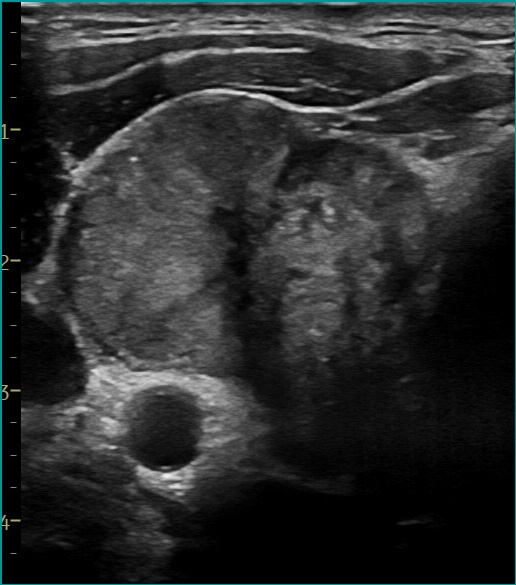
Ultrasound of the thyroid gland.
Image 1: Grey-scale, transverse.
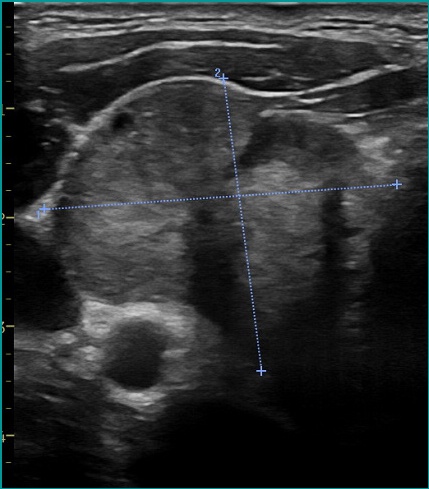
Image 2: Grey-scale, transverse, calipers placed.
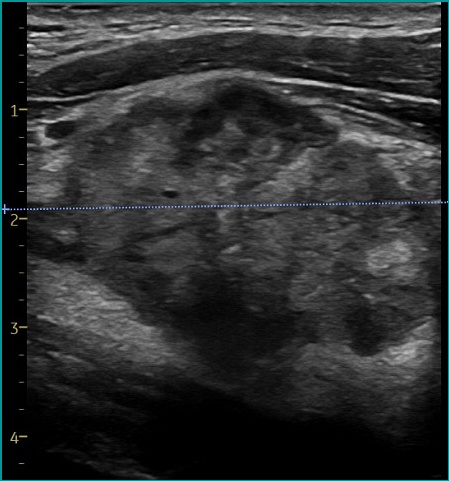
Image 3: Grey-scale, calipers placed.
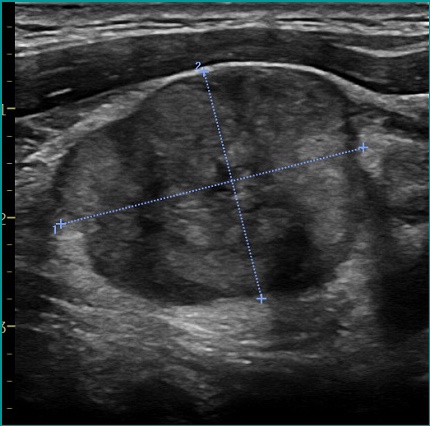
Image 4: Grey-scale, calipers placed.
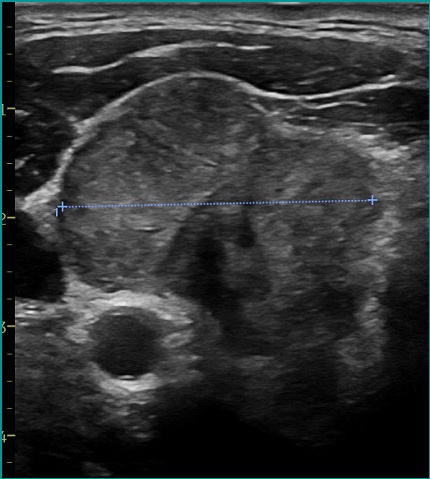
Image 5: Grey-scale, transverse, calipers placed.
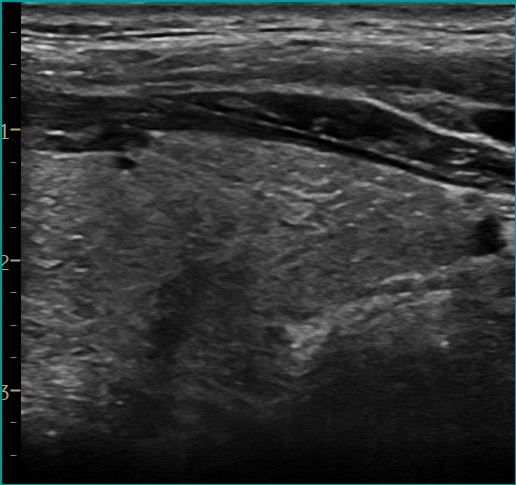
Image 6: Grey-scale, longitudinal.
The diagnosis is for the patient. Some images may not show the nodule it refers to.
Surgical histology: malignant.